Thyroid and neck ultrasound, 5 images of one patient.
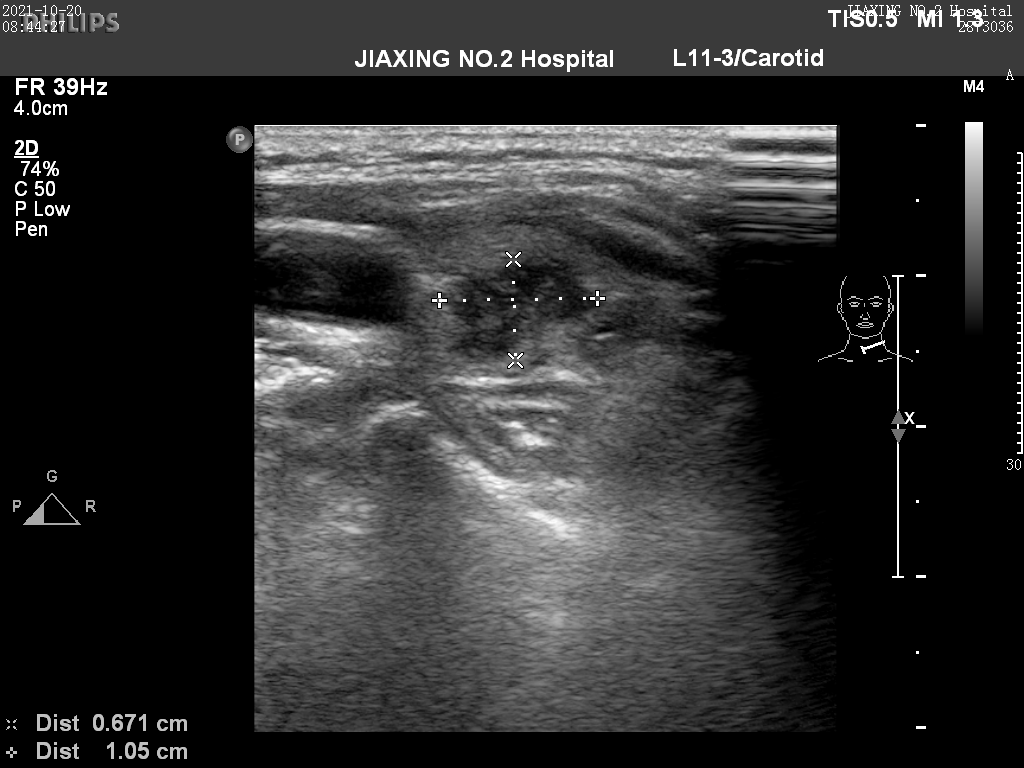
Image 1: B-mode, with calipers.
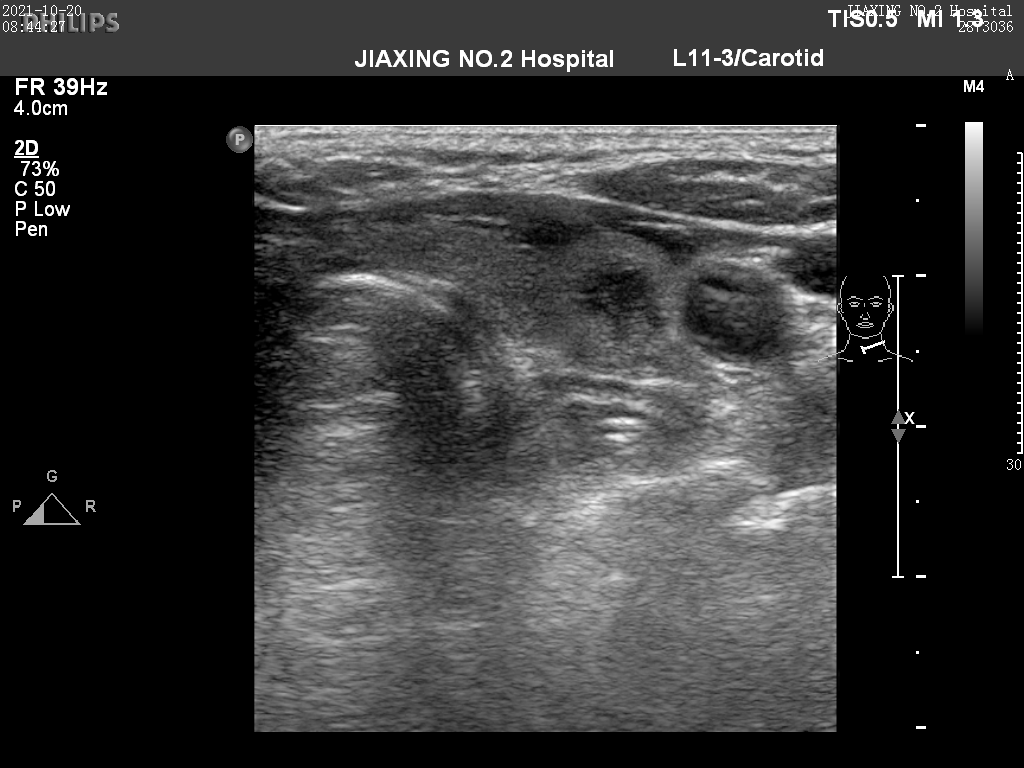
Image 2: B-mode.
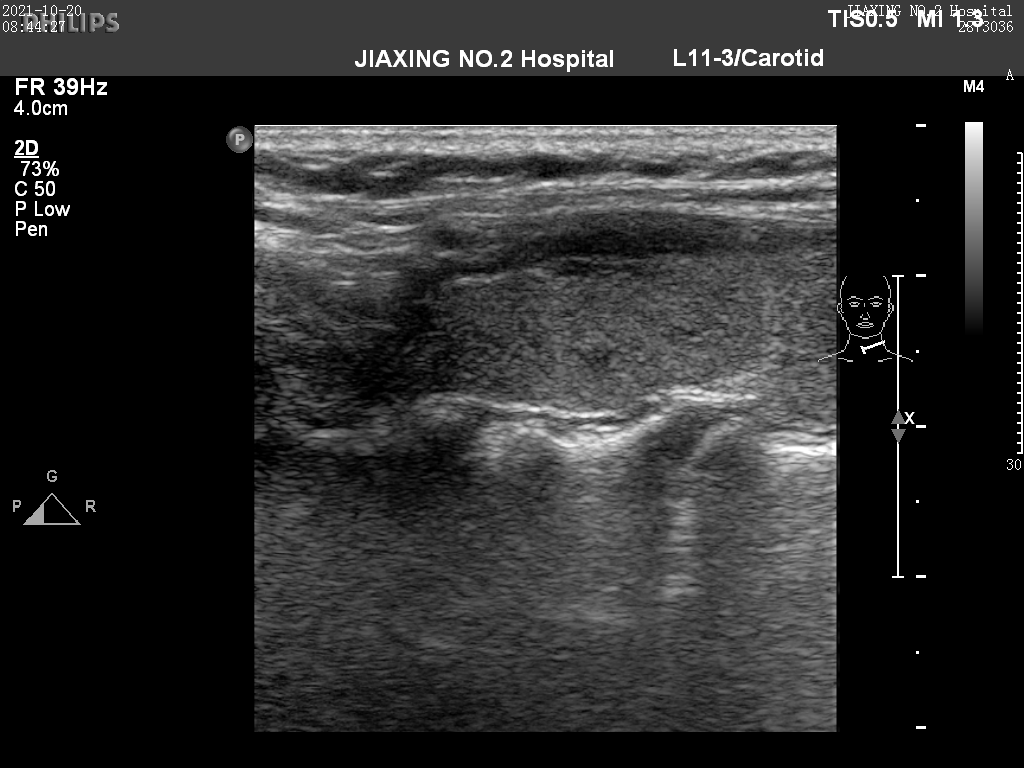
Image 3: B-mode.
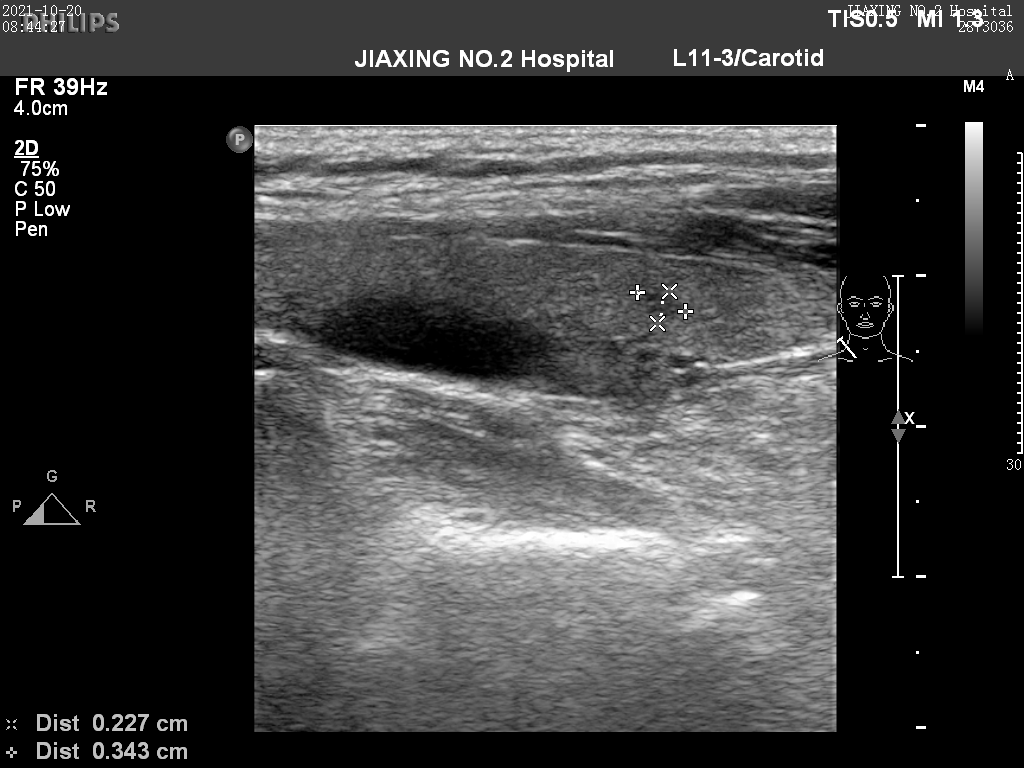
Image 4: B-mode, with calipers.
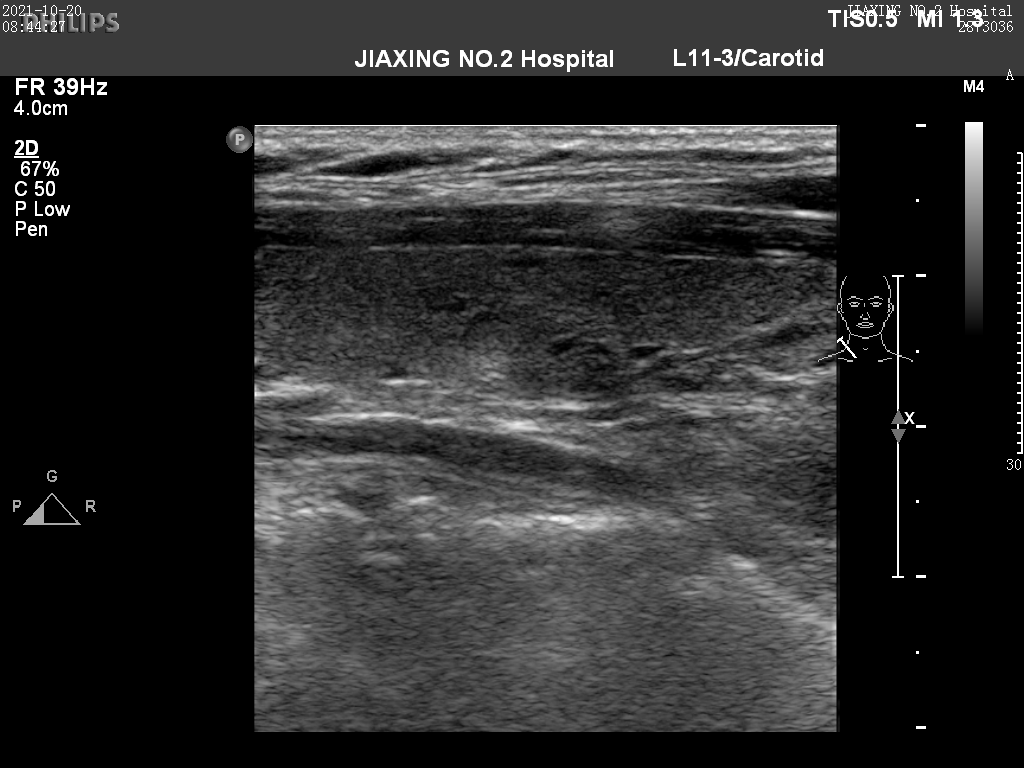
Image 5: B-mode, longitudinal.
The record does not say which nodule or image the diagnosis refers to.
Pathology after thyroid surgery: malignant.